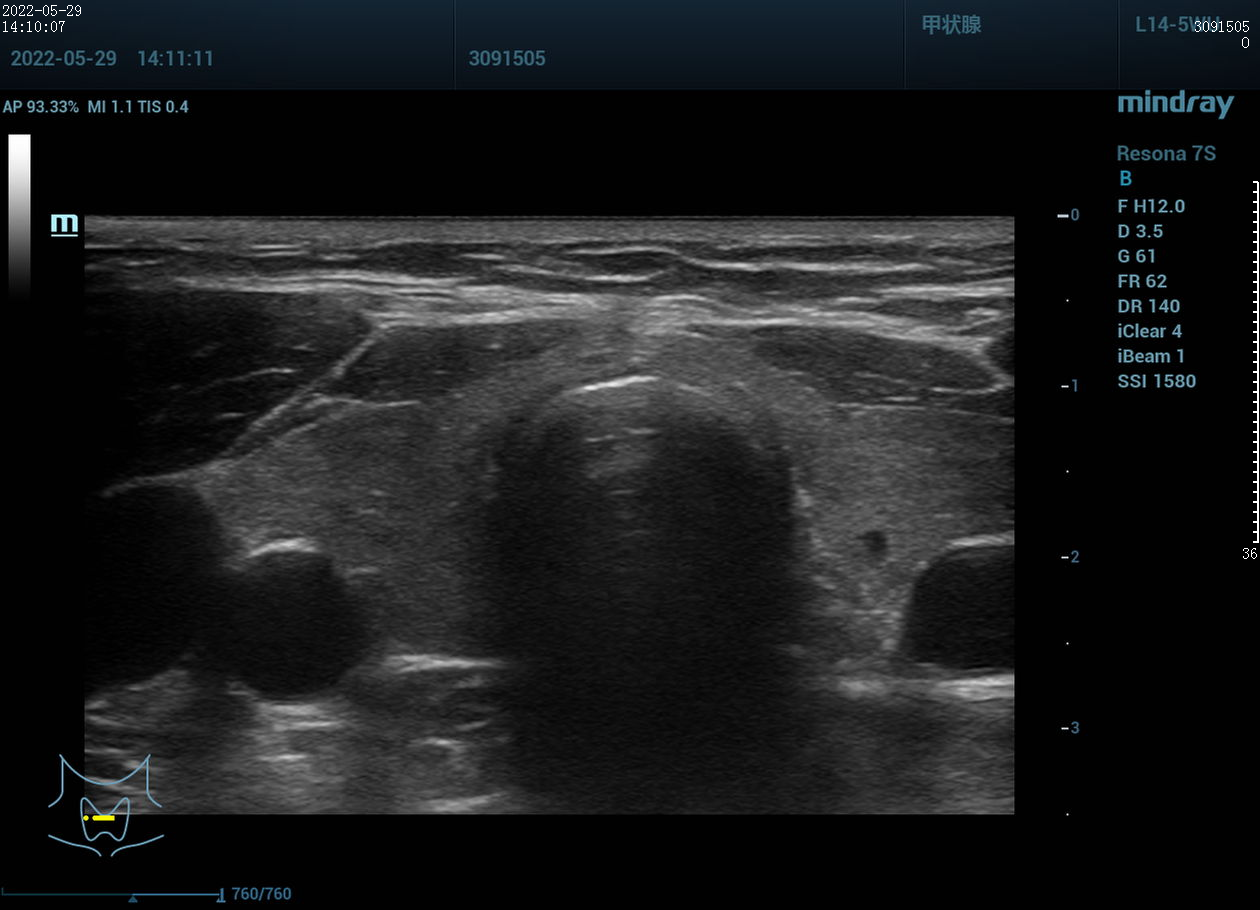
Neck ultrasound for thyroid disease.
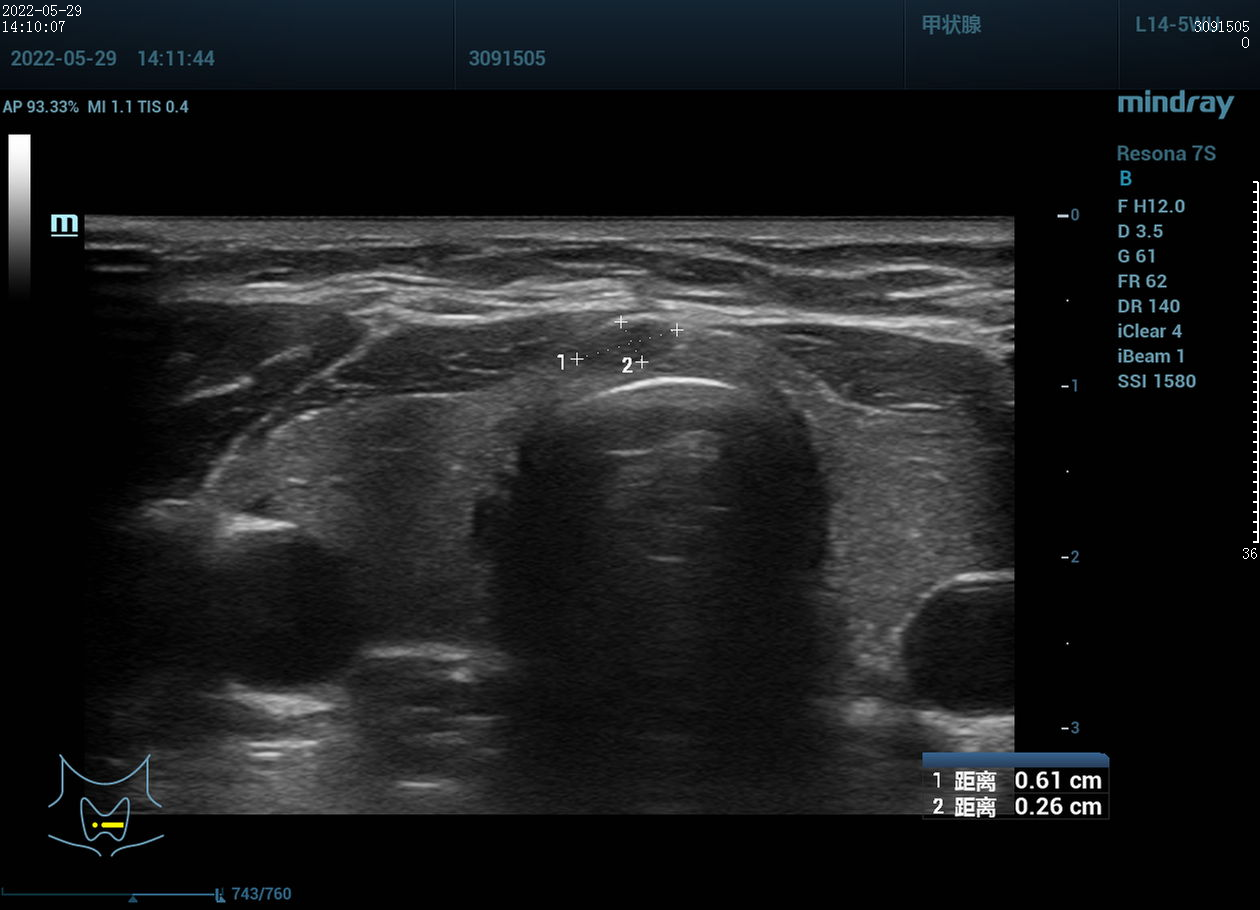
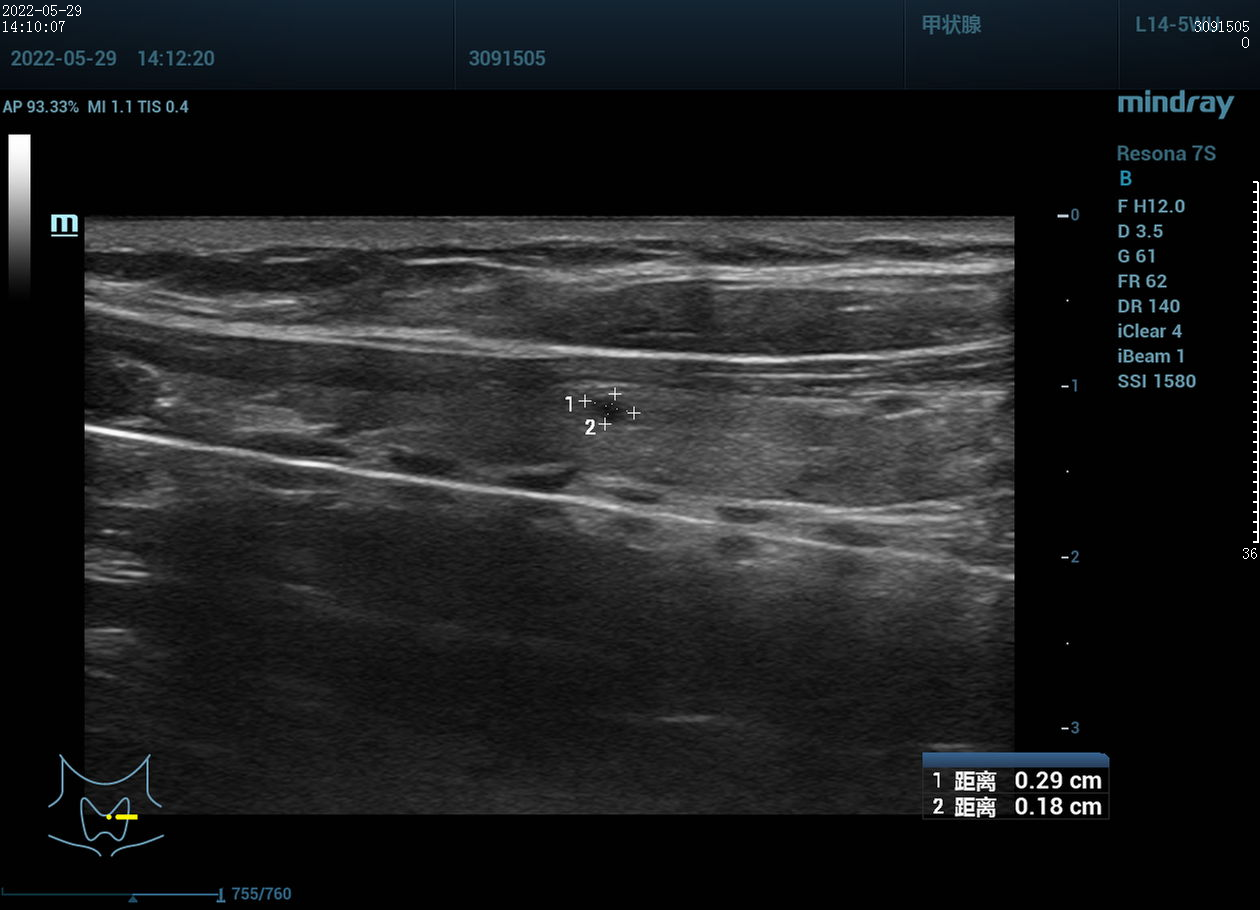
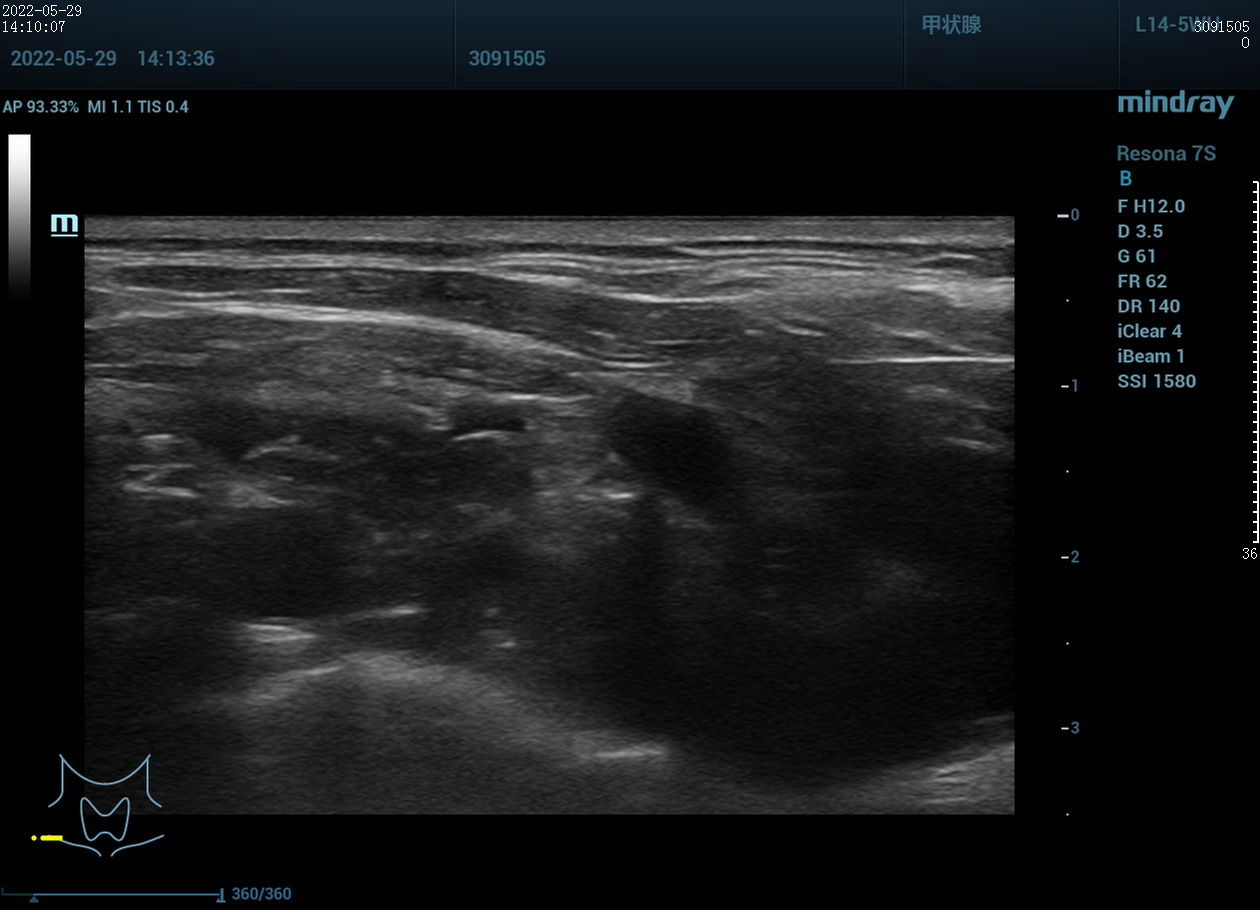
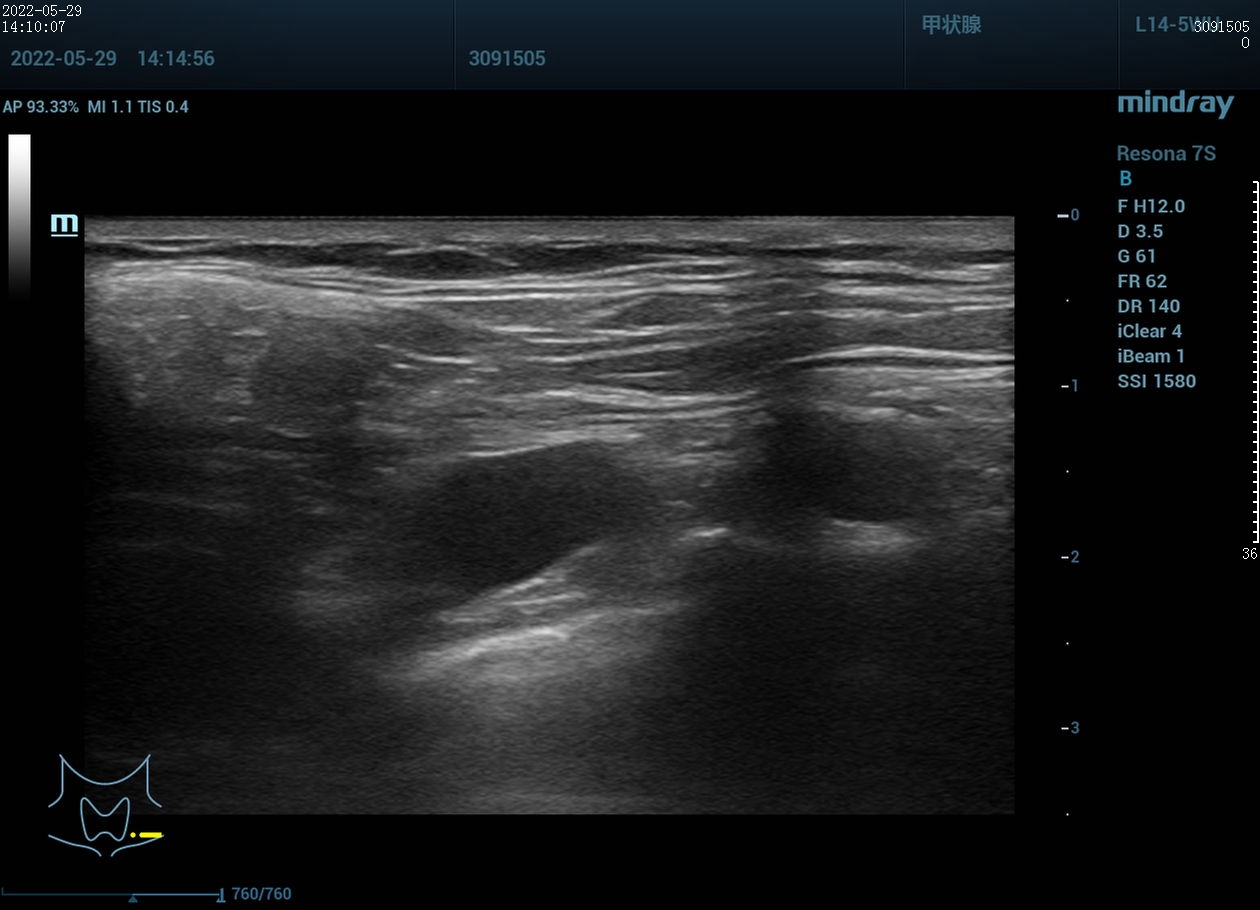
B-mode: all images. Transverse: images 1 and 2. Calipers on images 2 and 3.
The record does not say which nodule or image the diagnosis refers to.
Histology (surgical specimen): malignant.